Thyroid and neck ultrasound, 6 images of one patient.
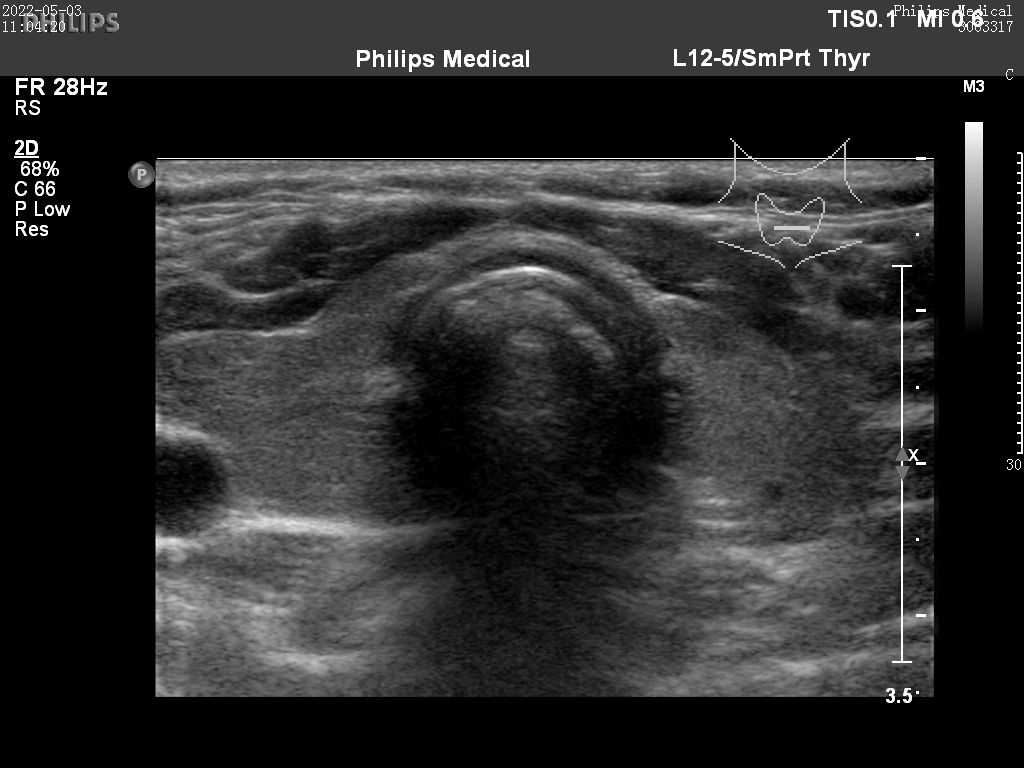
Image 1: Grey-scale, transverse.
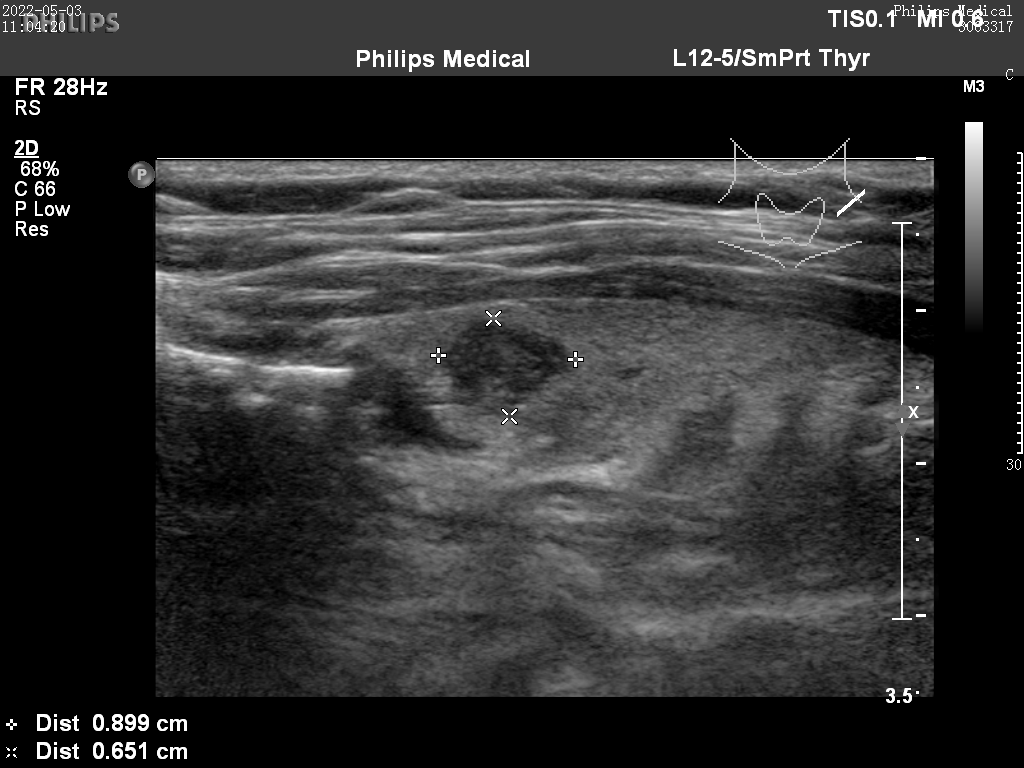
Image 2: Grey-scale, with calipers.
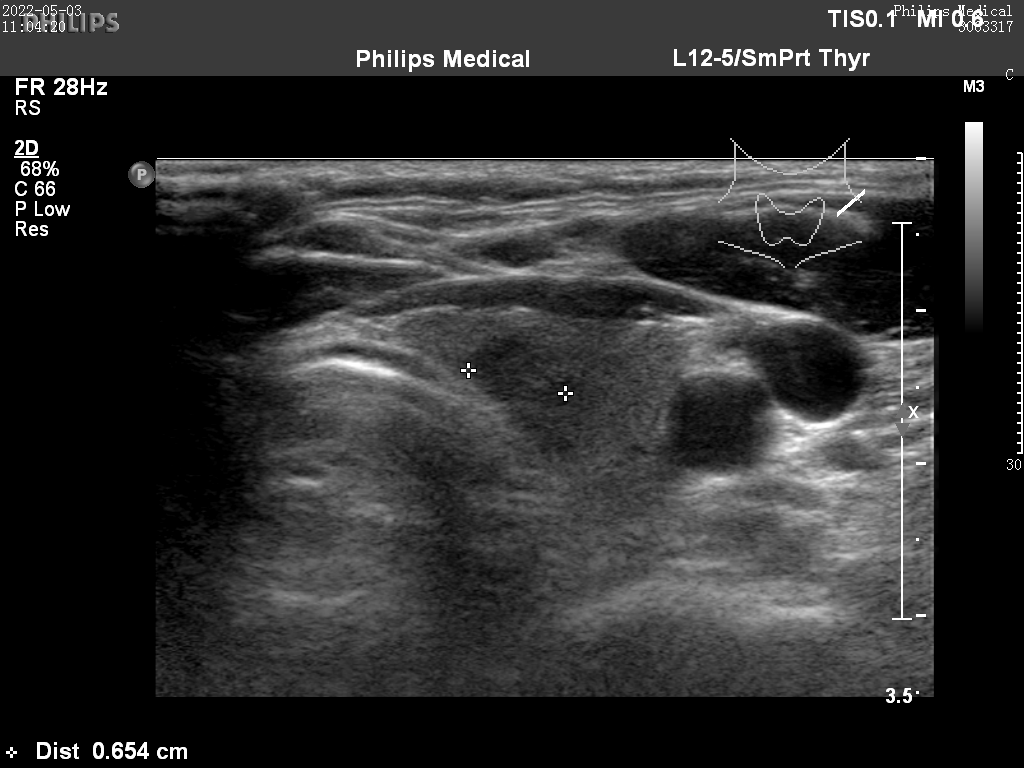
Image 3: Grey-scale, with calipers.
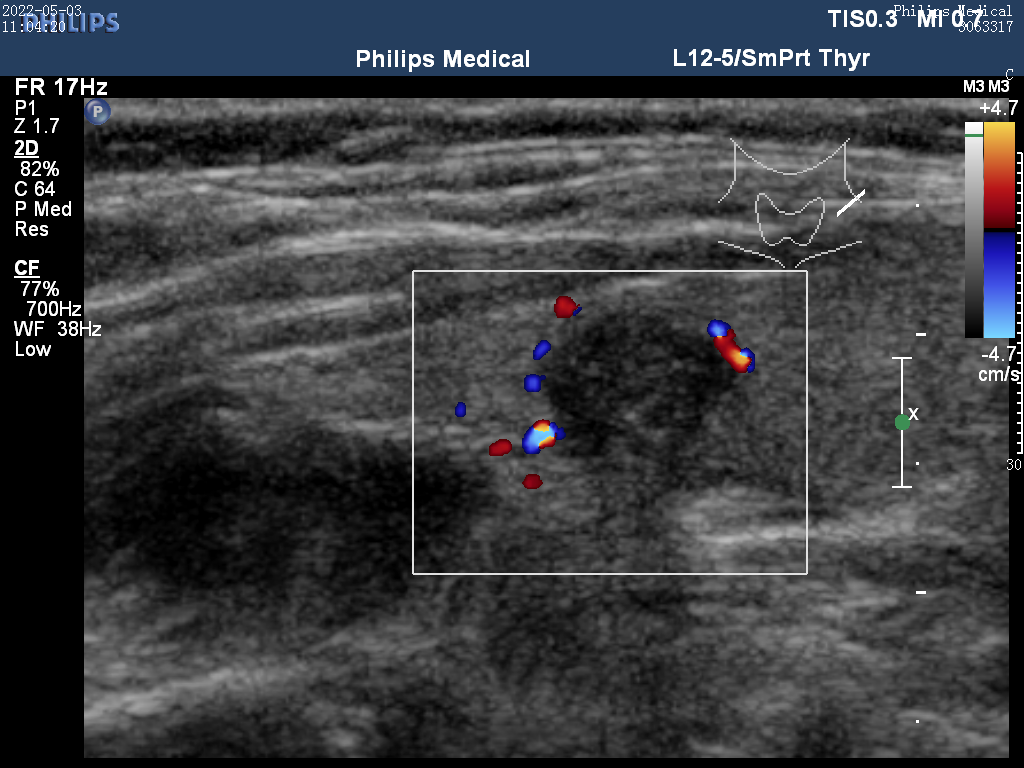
Image 4: Colour Doppler.
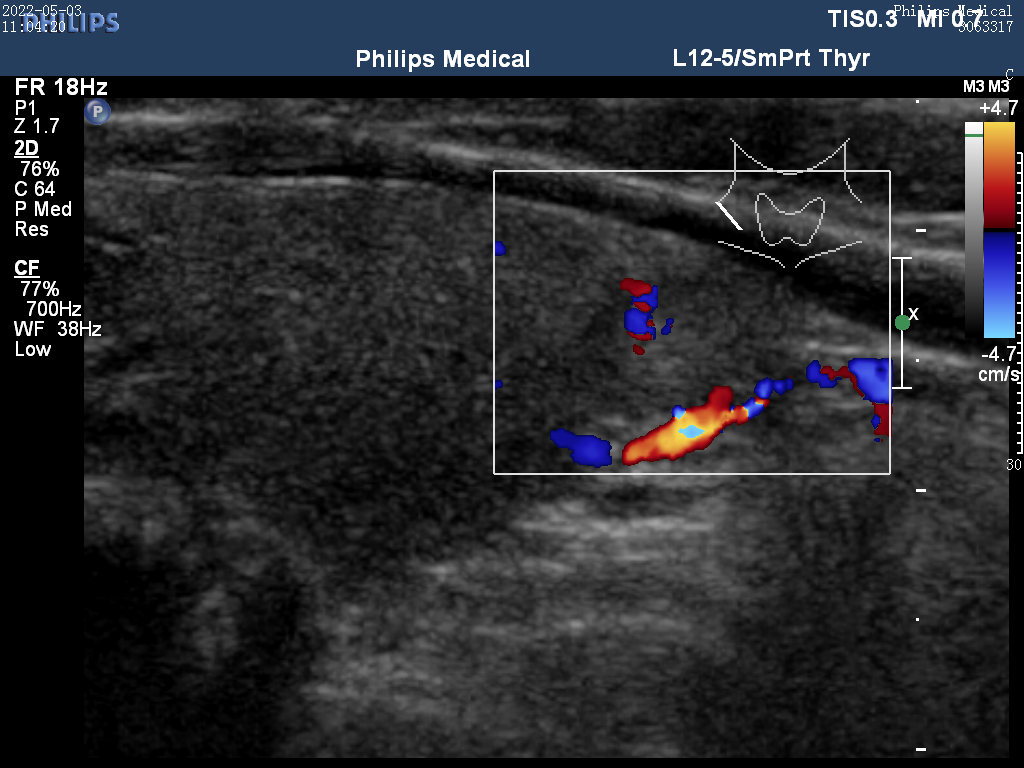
Image 5: Colour Doppler.
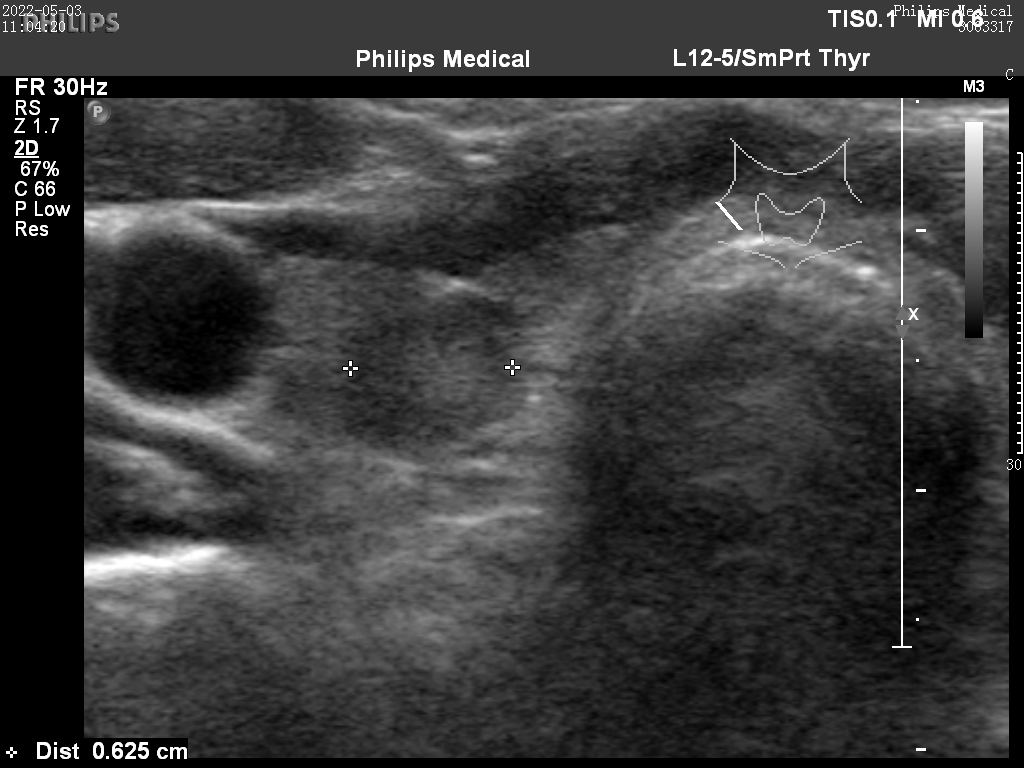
Image 6: Grey-scale, with calipers.
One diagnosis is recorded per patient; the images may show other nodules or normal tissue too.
The thyroid tissue removed at surgery was malignant on histology.